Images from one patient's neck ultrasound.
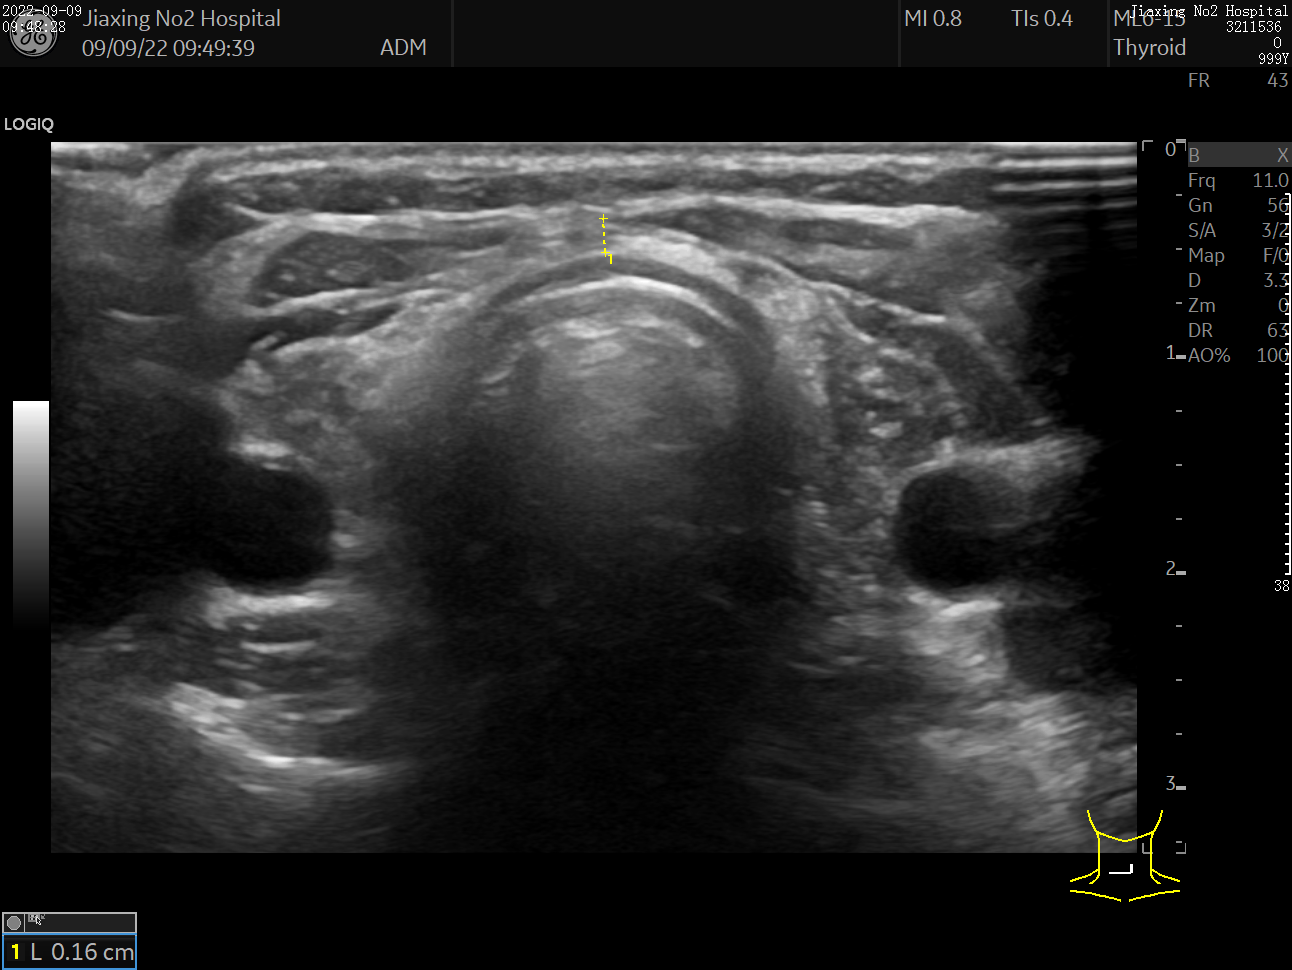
Image 1: Grey-scale, transverse, calipers placed.
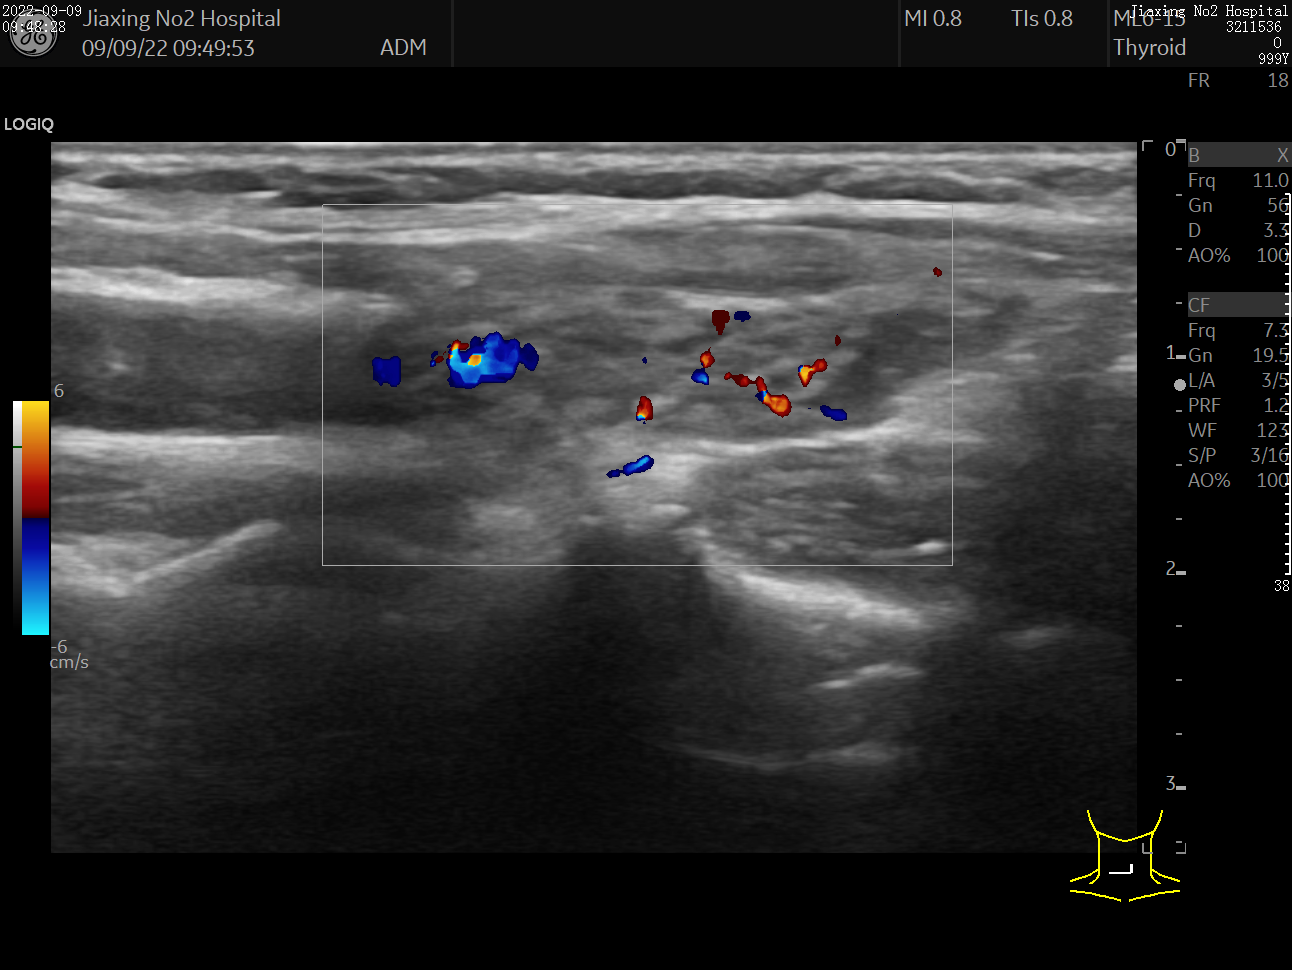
Image 2: Colour Doppler.
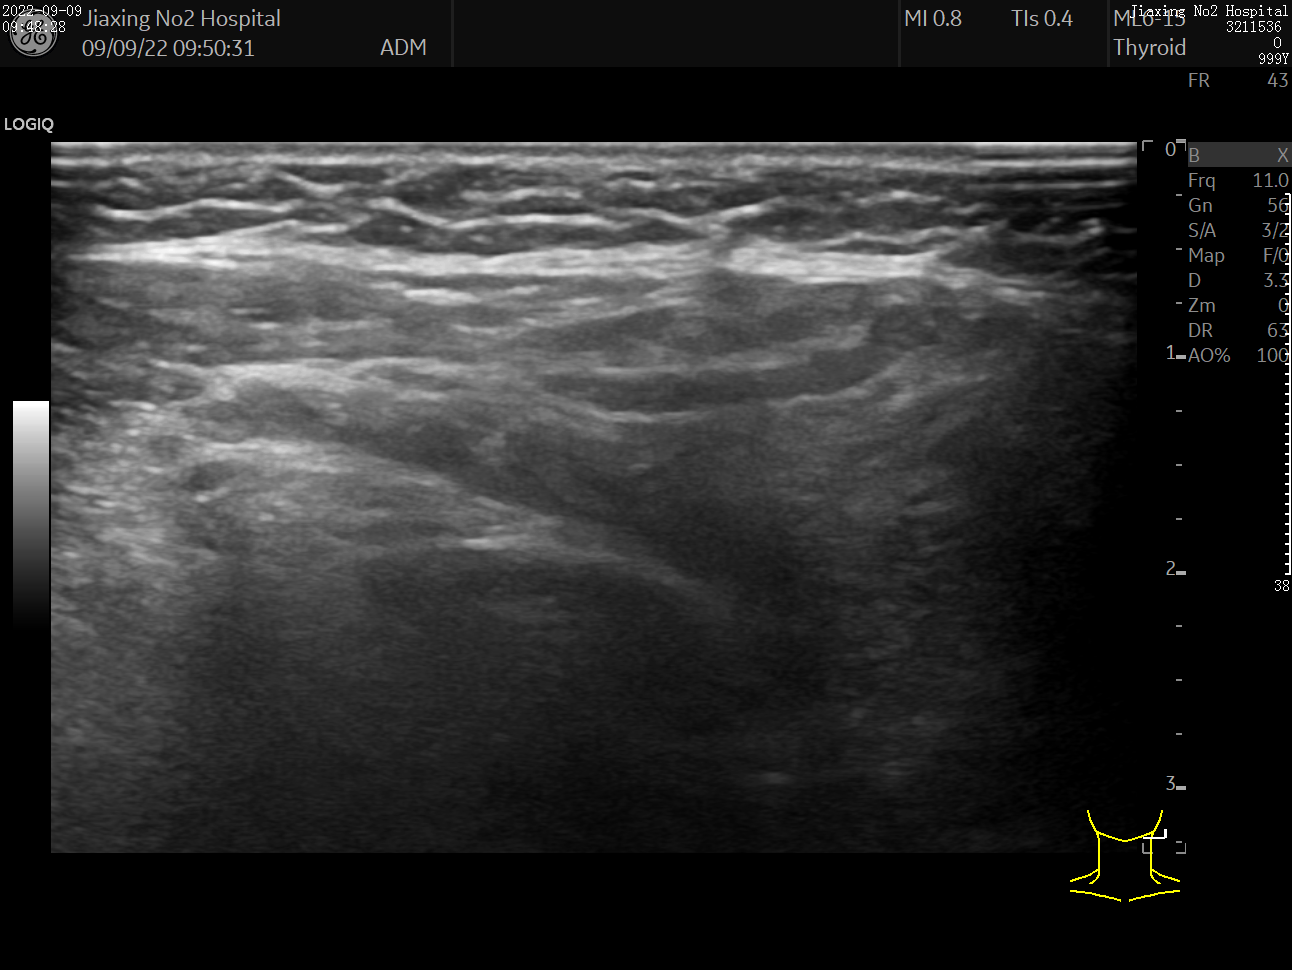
Image 3: Grey-scale.
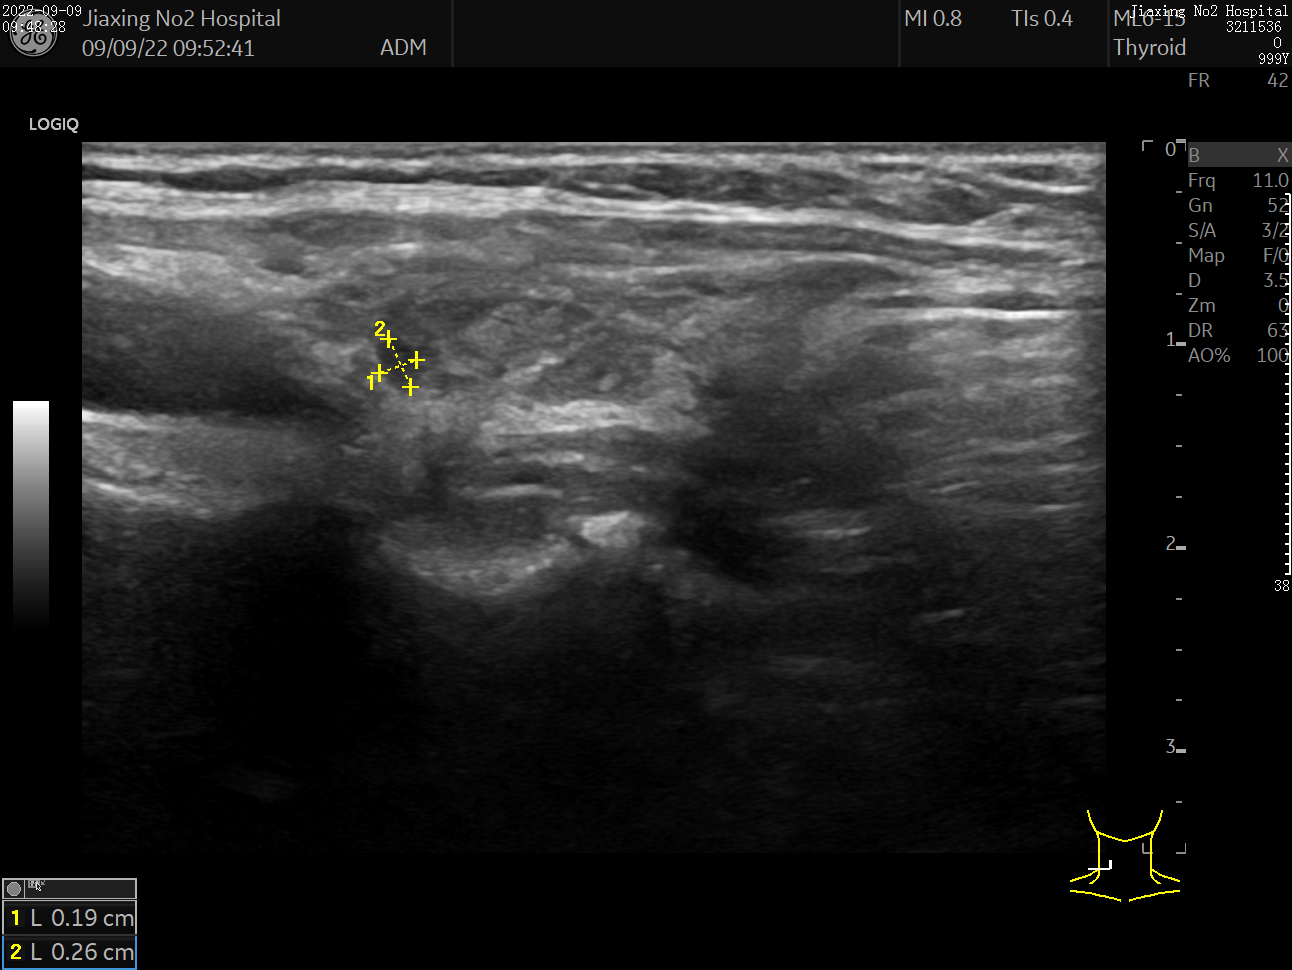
Image 4: Grey-scale, transverse, calipers placed.
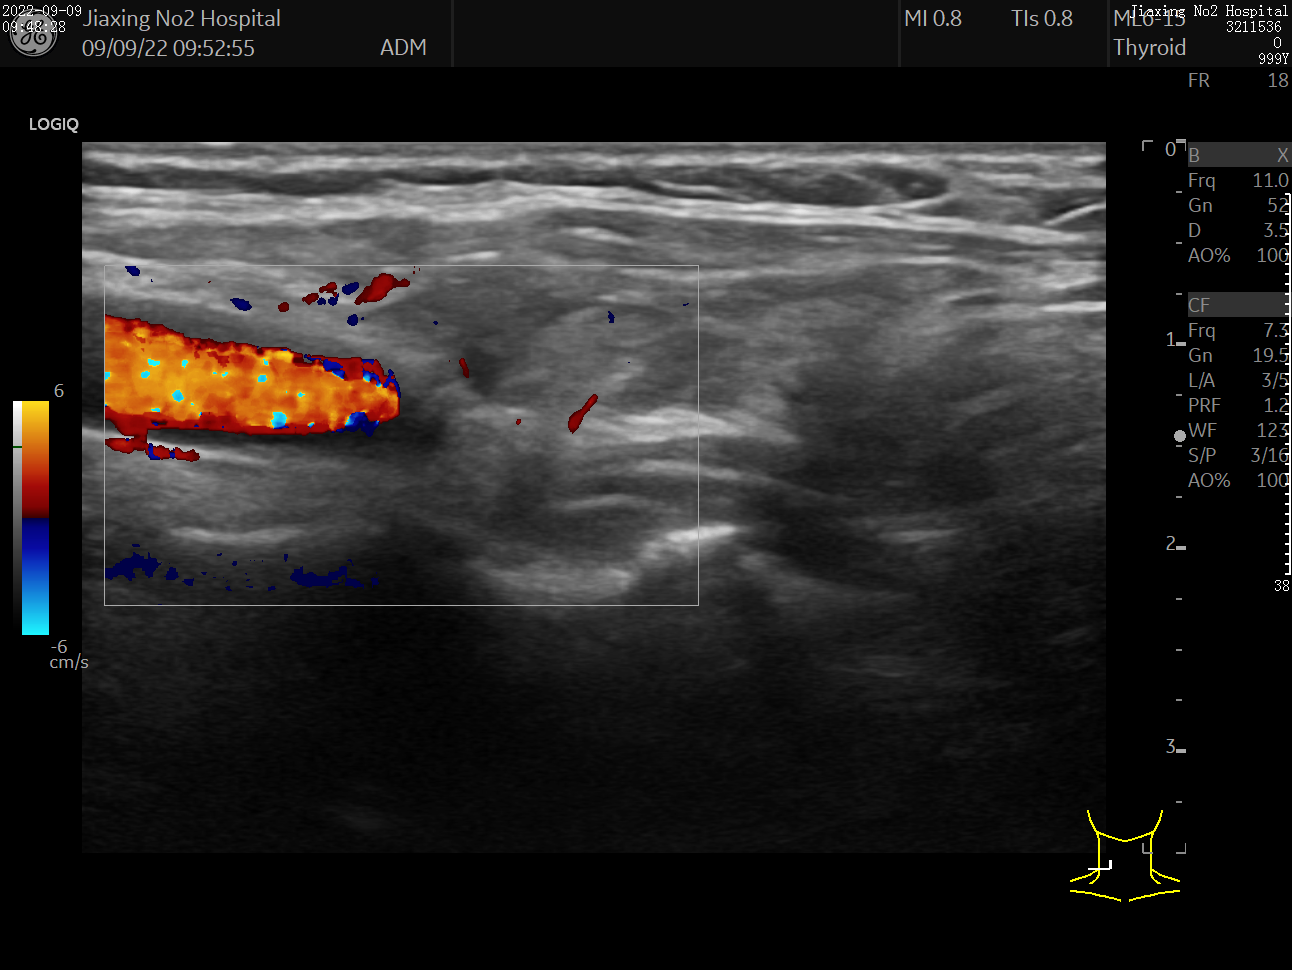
Image 5: Colour Doppler.
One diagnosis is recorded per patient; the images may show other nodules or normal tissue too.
Pathology outcome: benign.